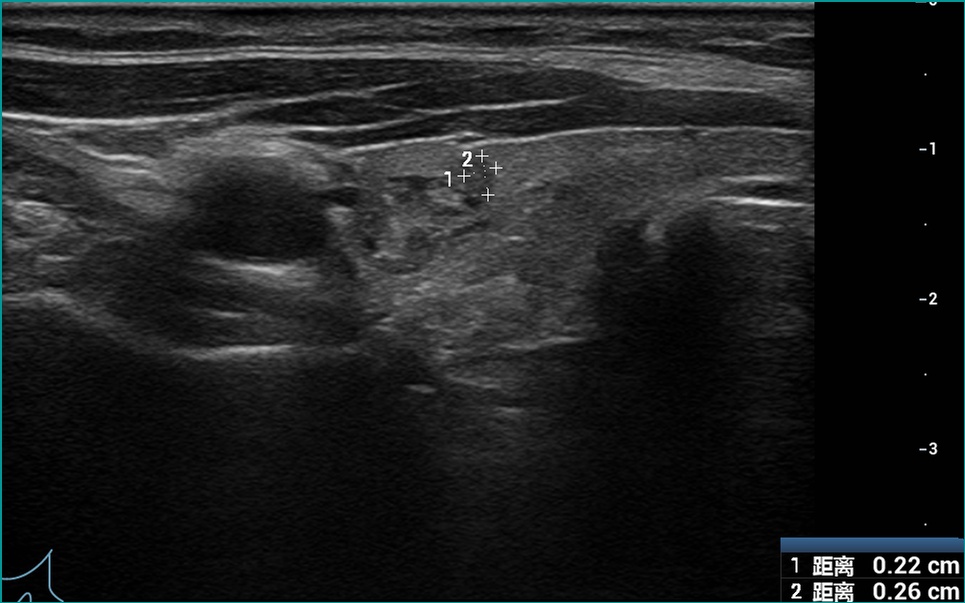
Thyroid and neck sonography.
Image 1: B-mode, transverse, calipers placed.
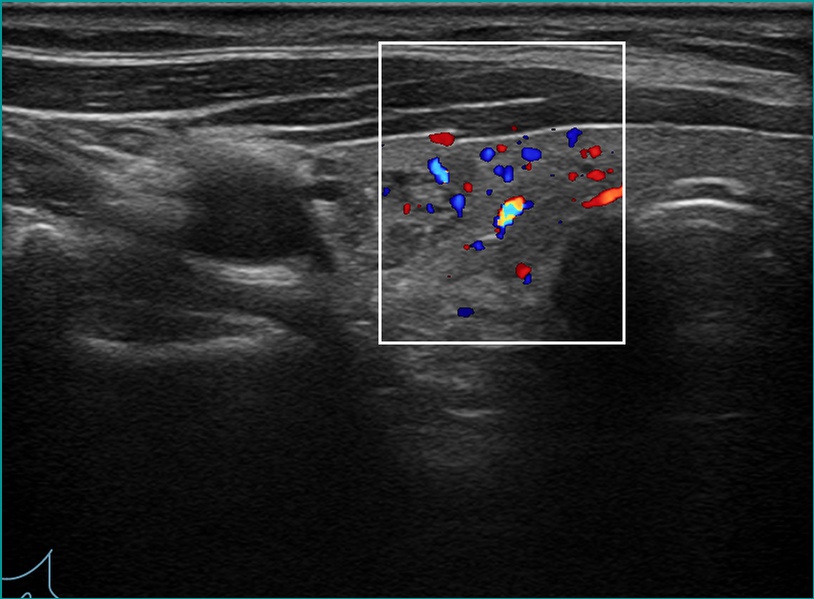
Image 2: Colour flow Doppler, transverse.
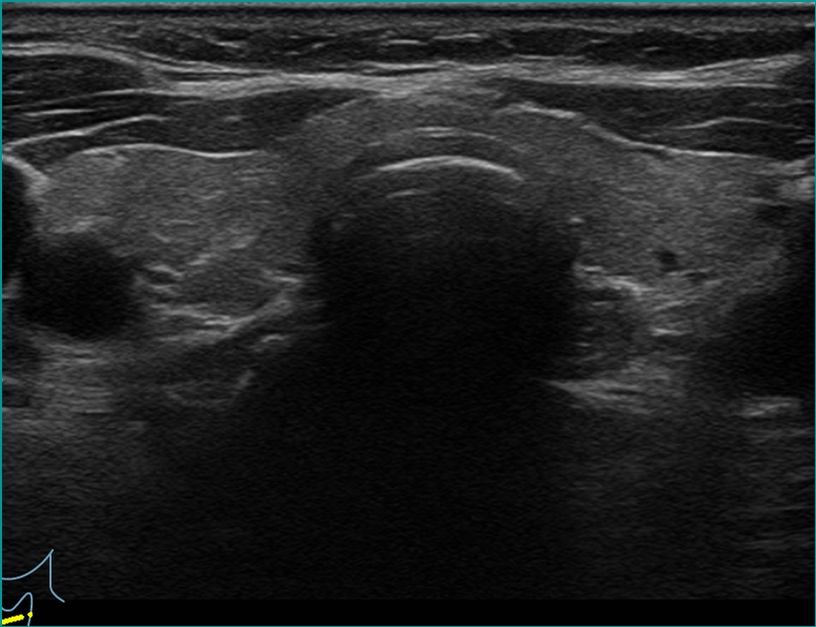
Image 3: B-mode, transverse.
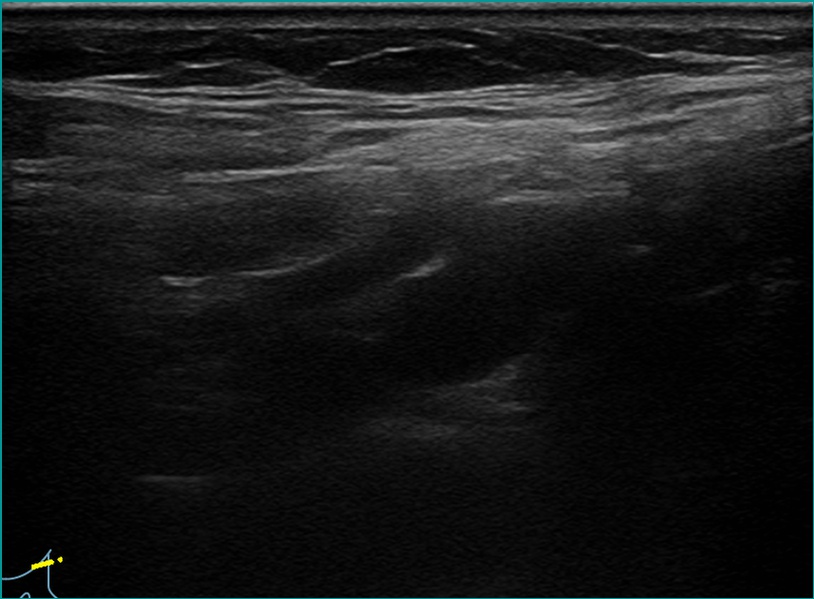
Image 4: B-mode.
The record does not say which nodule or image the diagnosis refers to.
Surgical histology: benign.